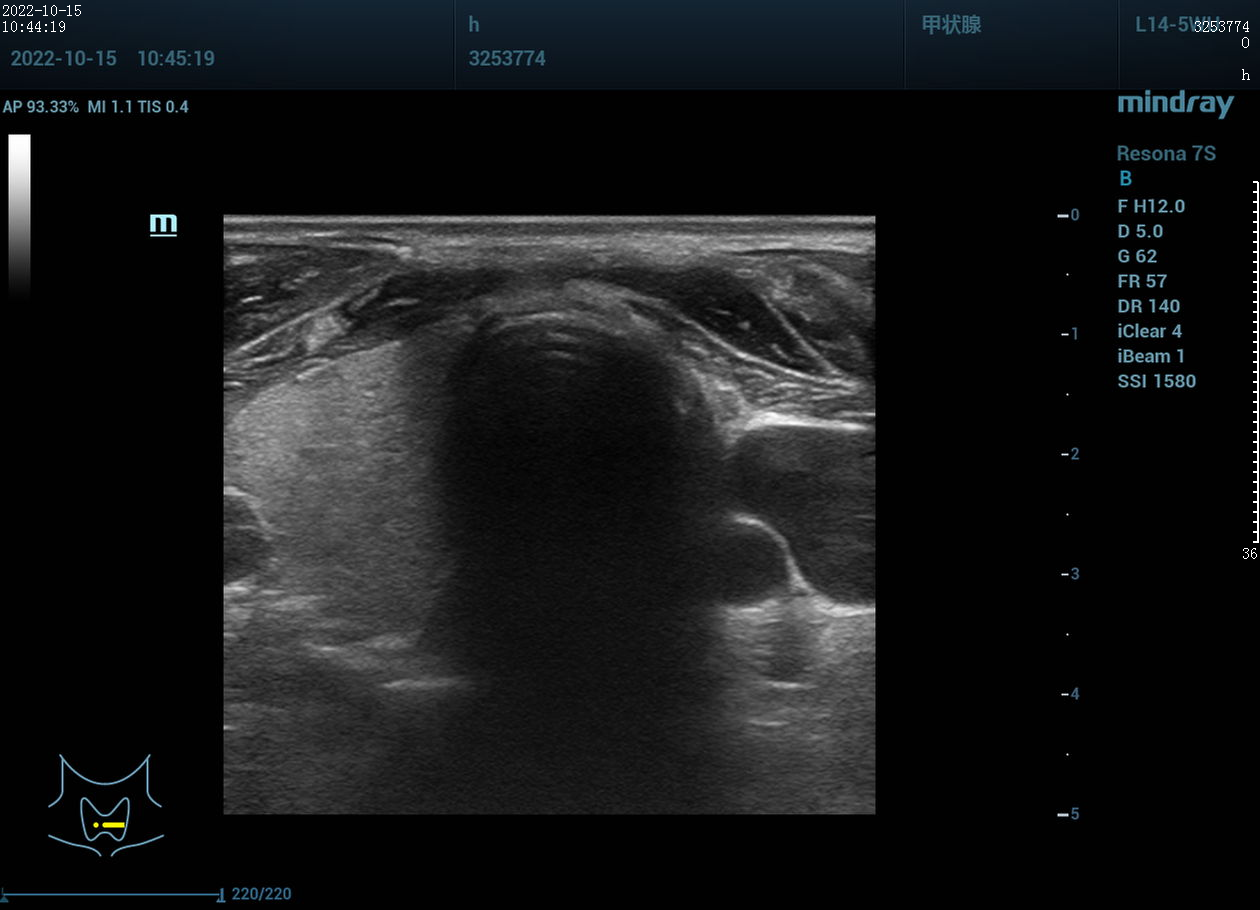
Ultrasound of the thyroid and neck.
Image 1: B-mode, transverse.
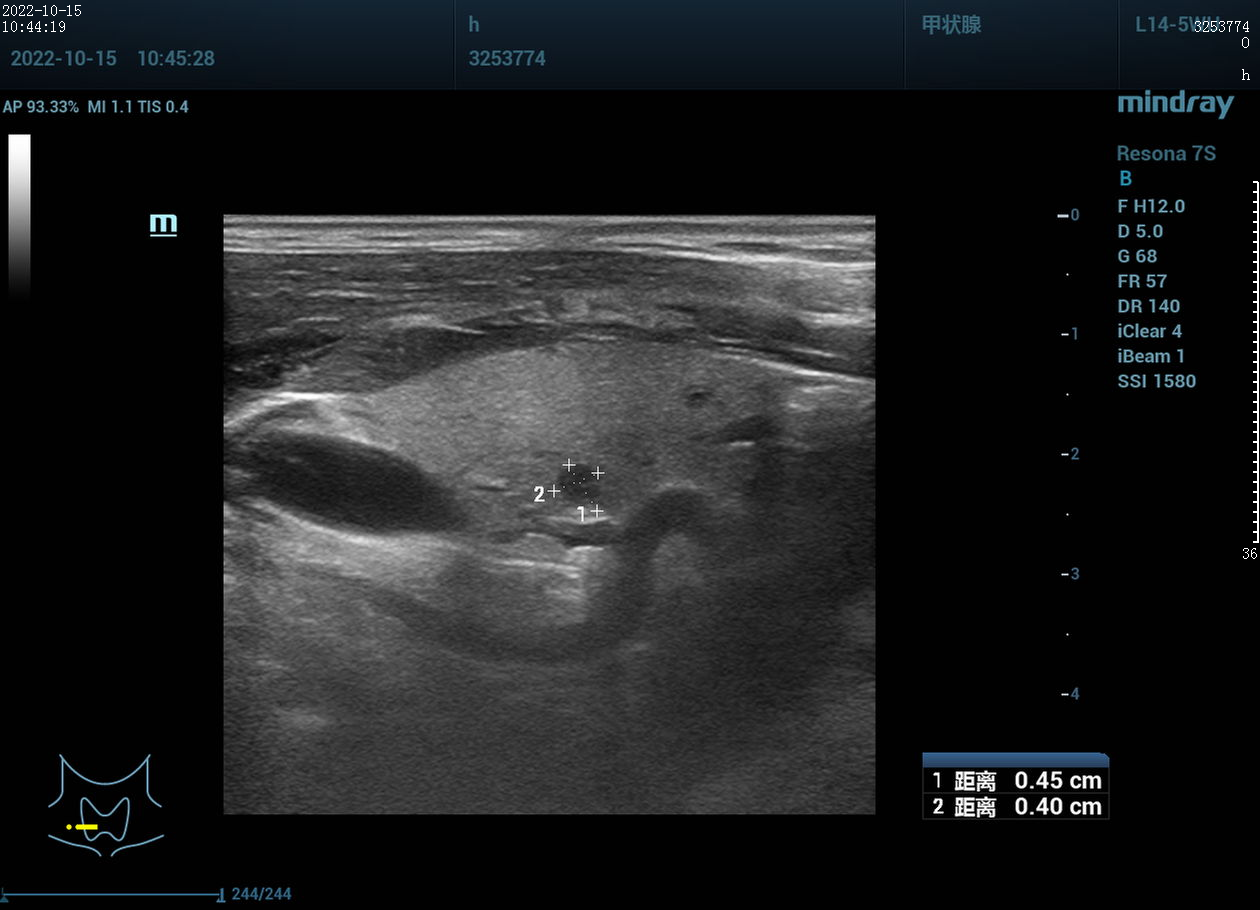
Image 2: B-mode, with calipers.
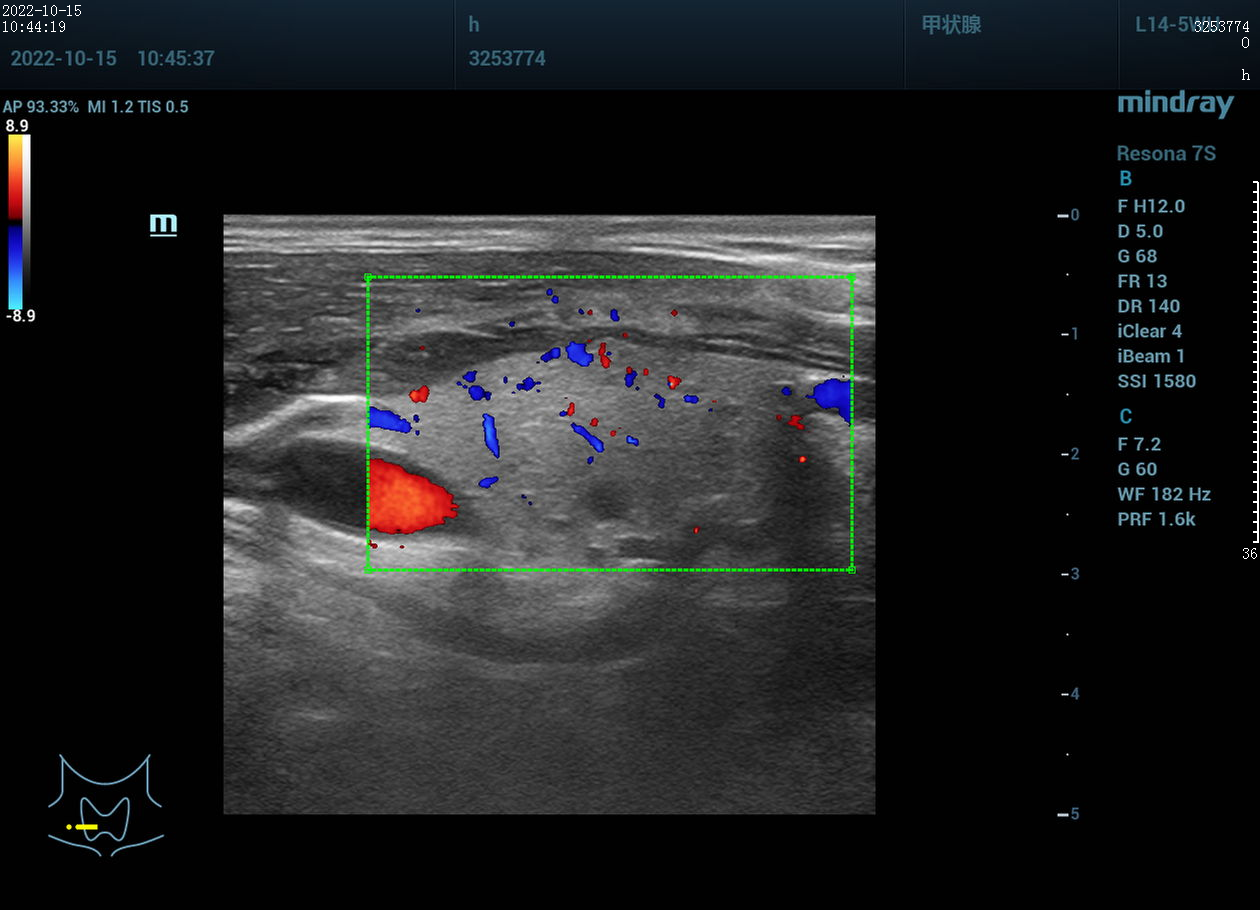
Image 3: Colour Doppler.
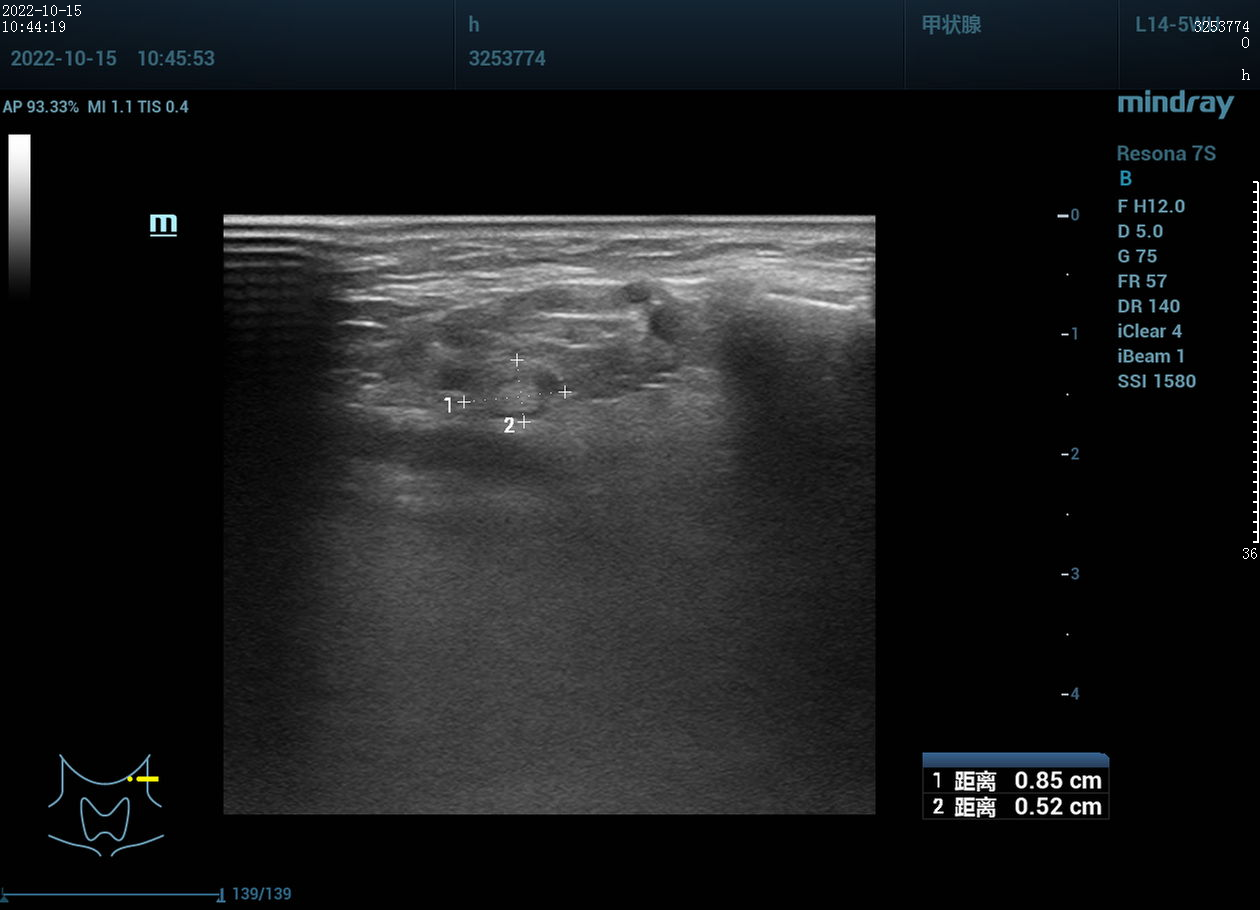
Image 4: B-mode, with calipers.
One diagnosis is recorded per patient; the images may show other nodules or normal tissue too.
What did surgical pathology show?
Surgical histology: benign.